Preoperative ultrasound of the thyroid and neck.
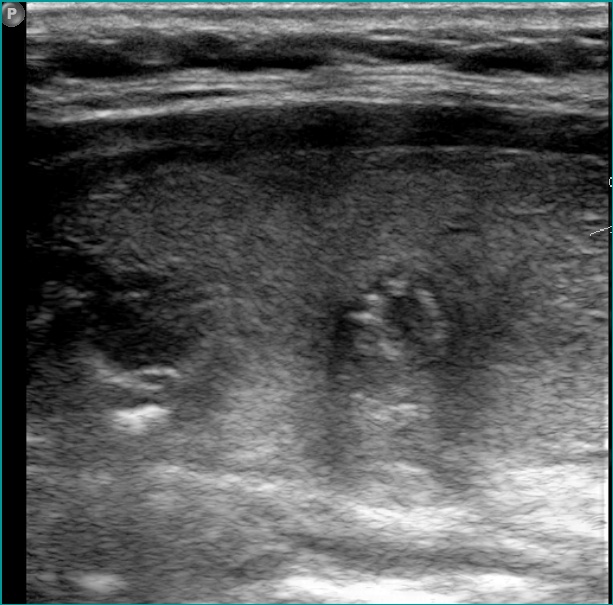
Image 1: B-mode.
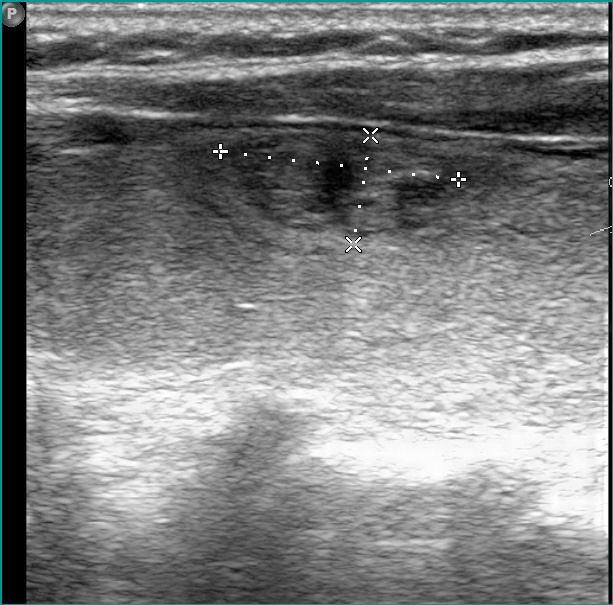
Image 2: B-mode, calipers placed.
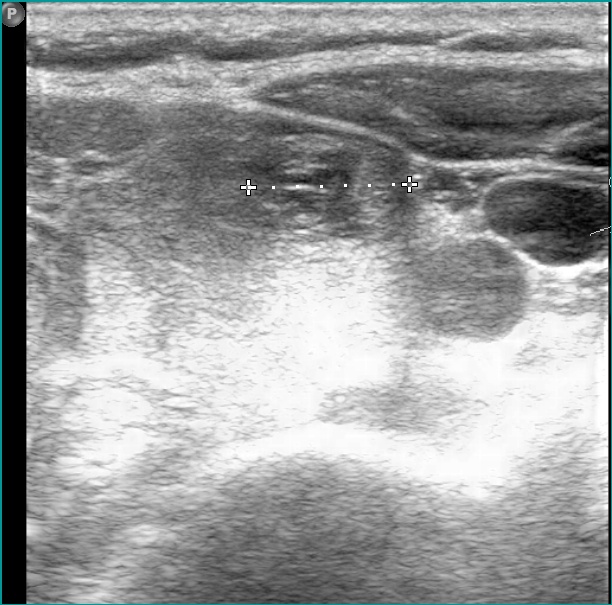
Image 3: B-mode, calipers placed.
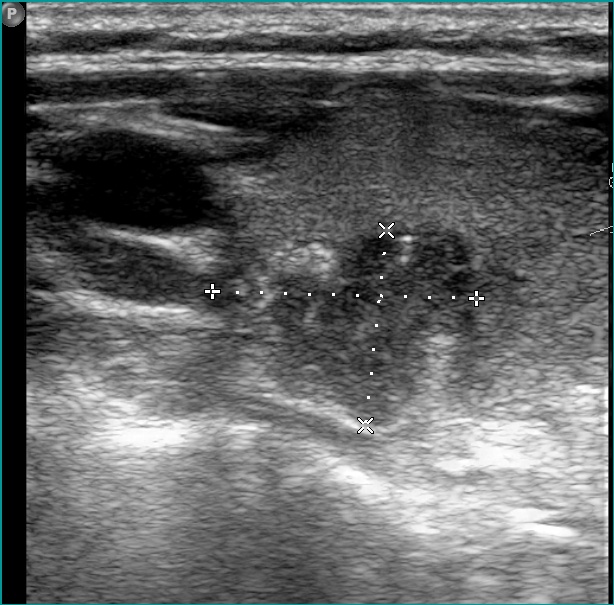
Image 4: B-mode, calipers placed.
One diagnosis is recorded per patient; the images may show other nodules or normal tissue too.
Pathology after thyroid surgery: malignant.